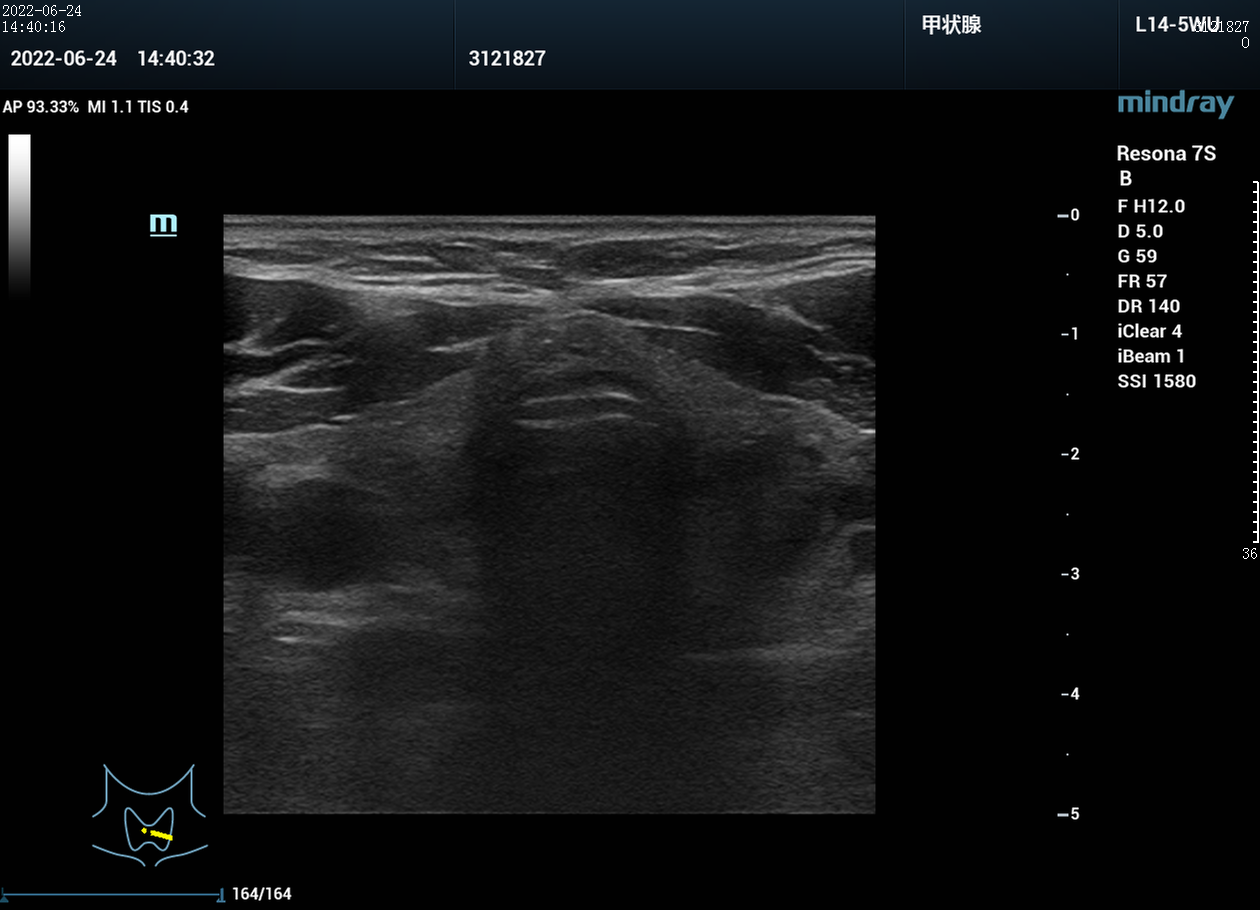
Neck ultrasound for thyroid disease.
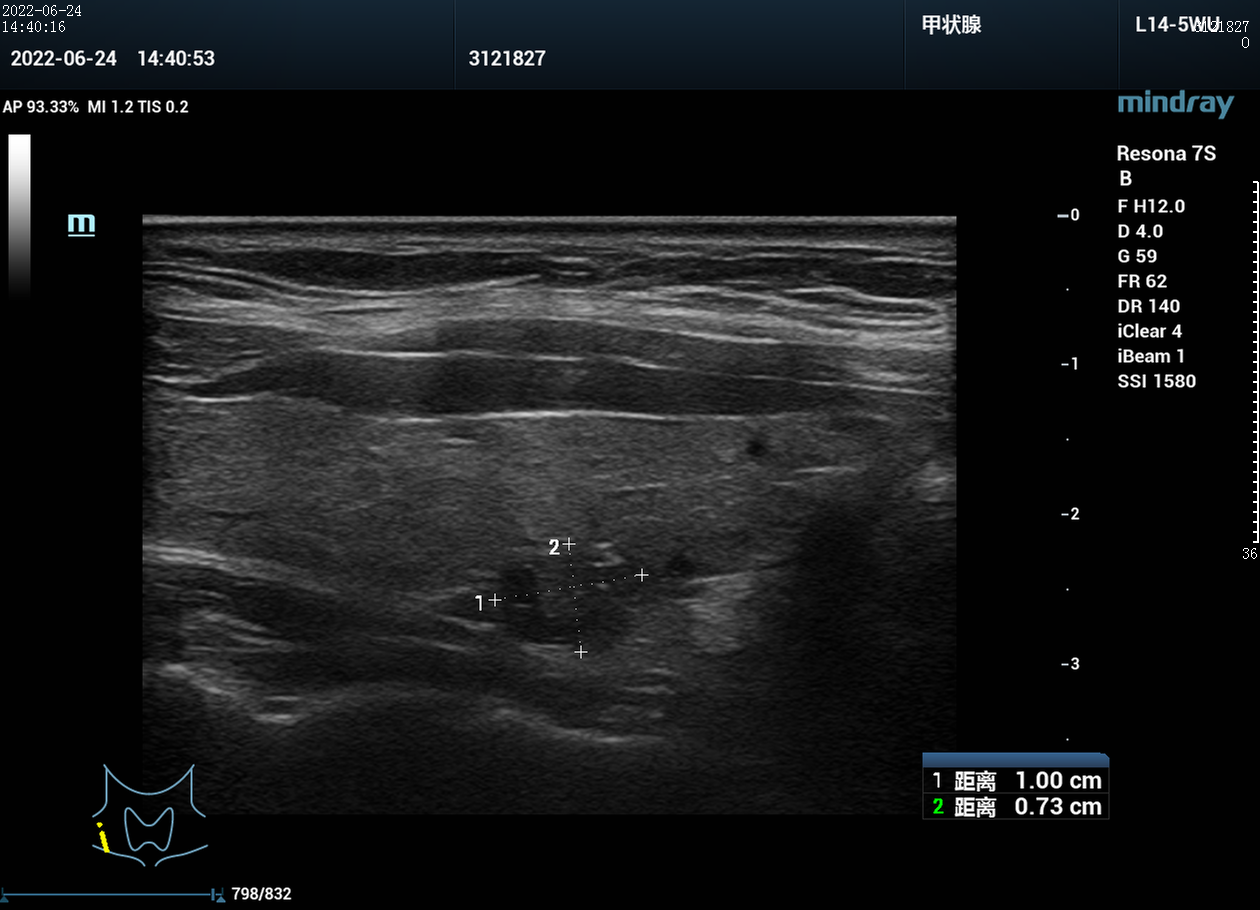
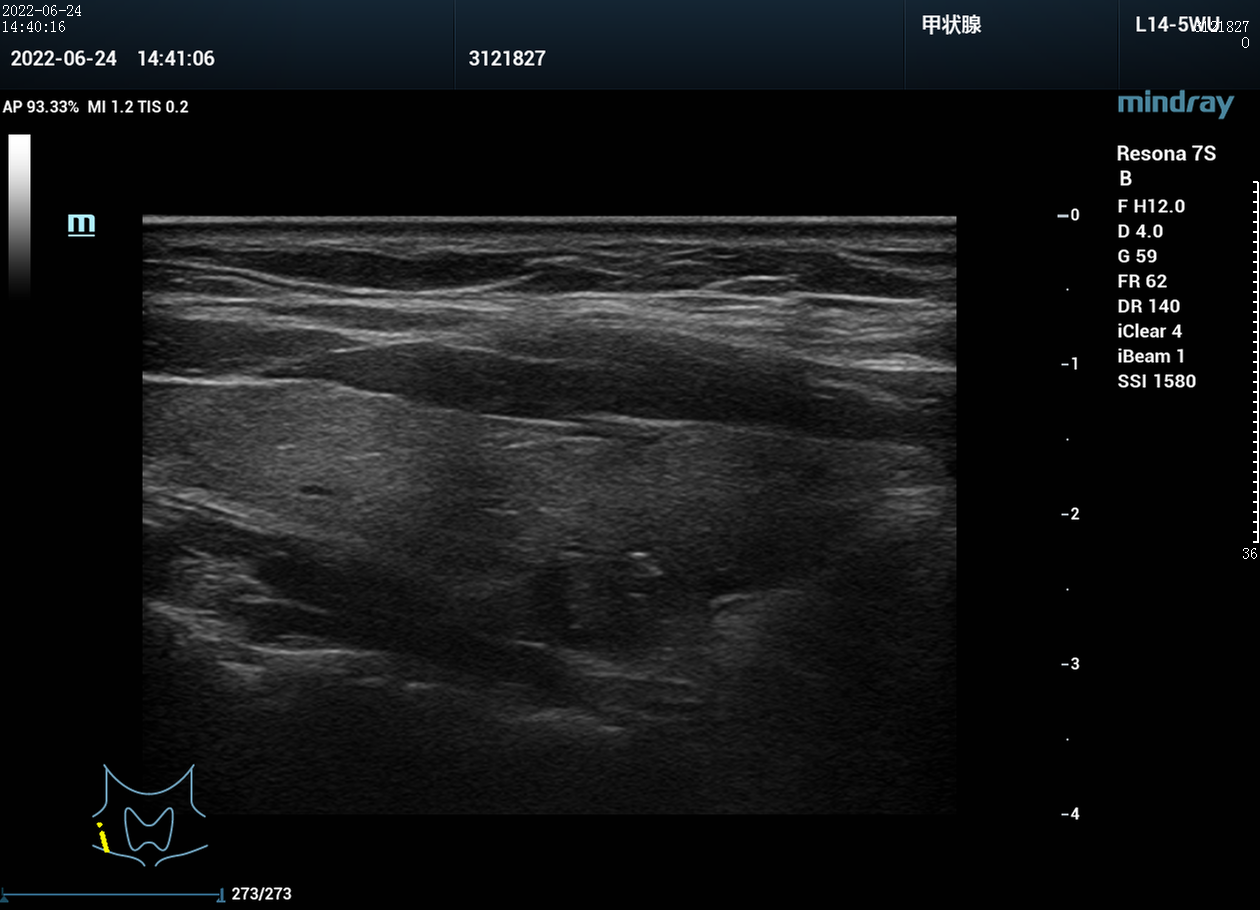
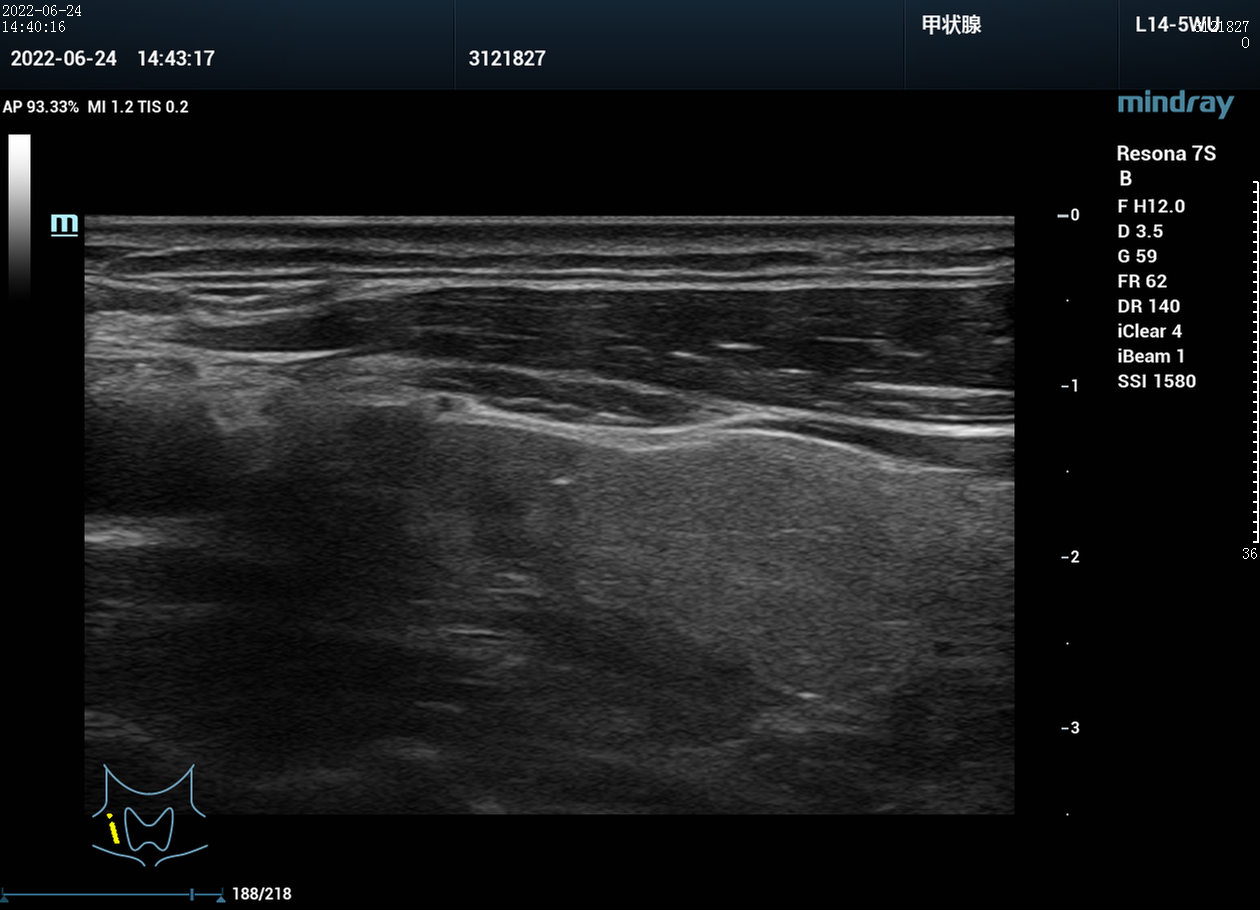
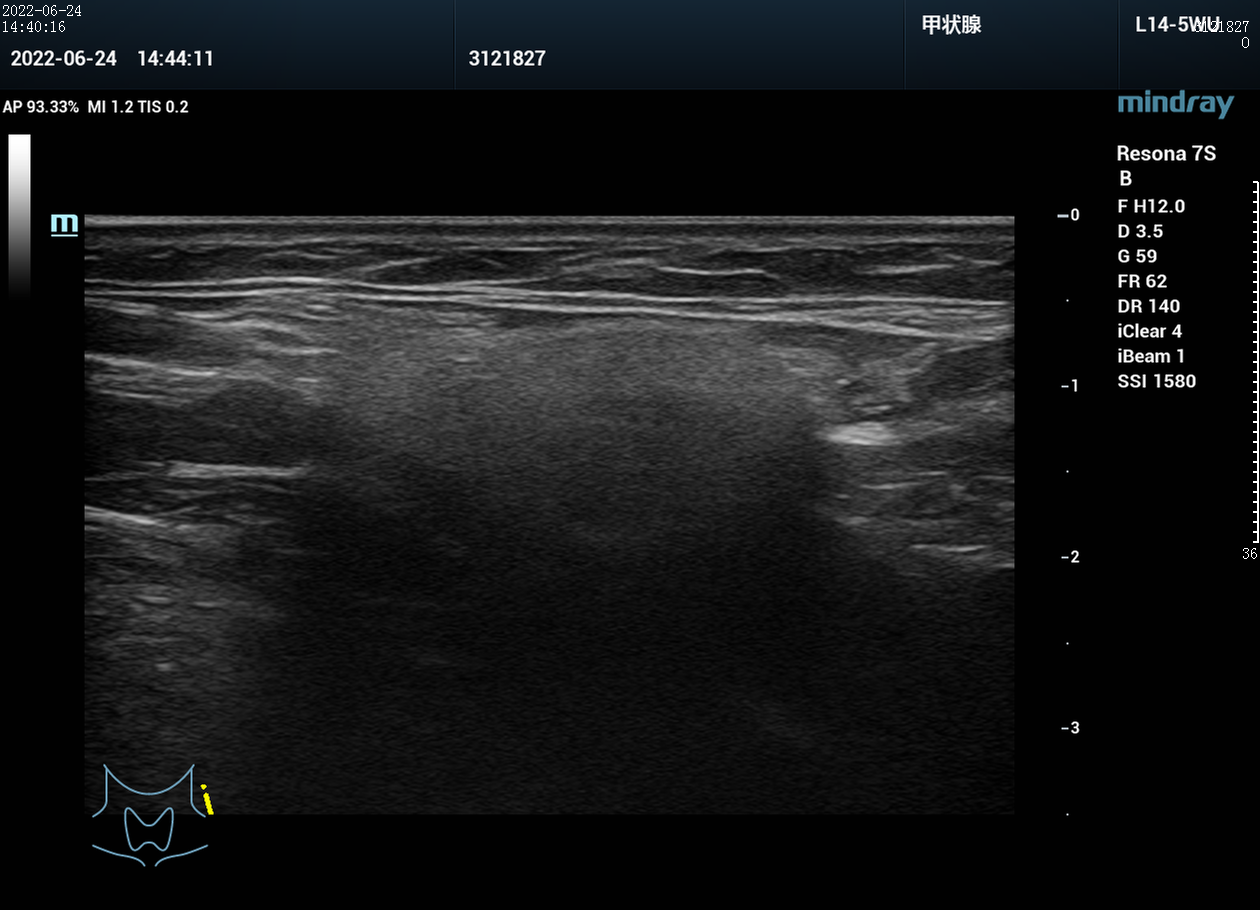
B-mode: all images. Transverse: image 1. Longitudinal: images 3 and 4. Calipers are placed on image 2.
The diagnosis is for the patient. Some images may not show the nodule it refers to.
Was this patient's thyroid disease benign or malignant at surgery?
Malignant.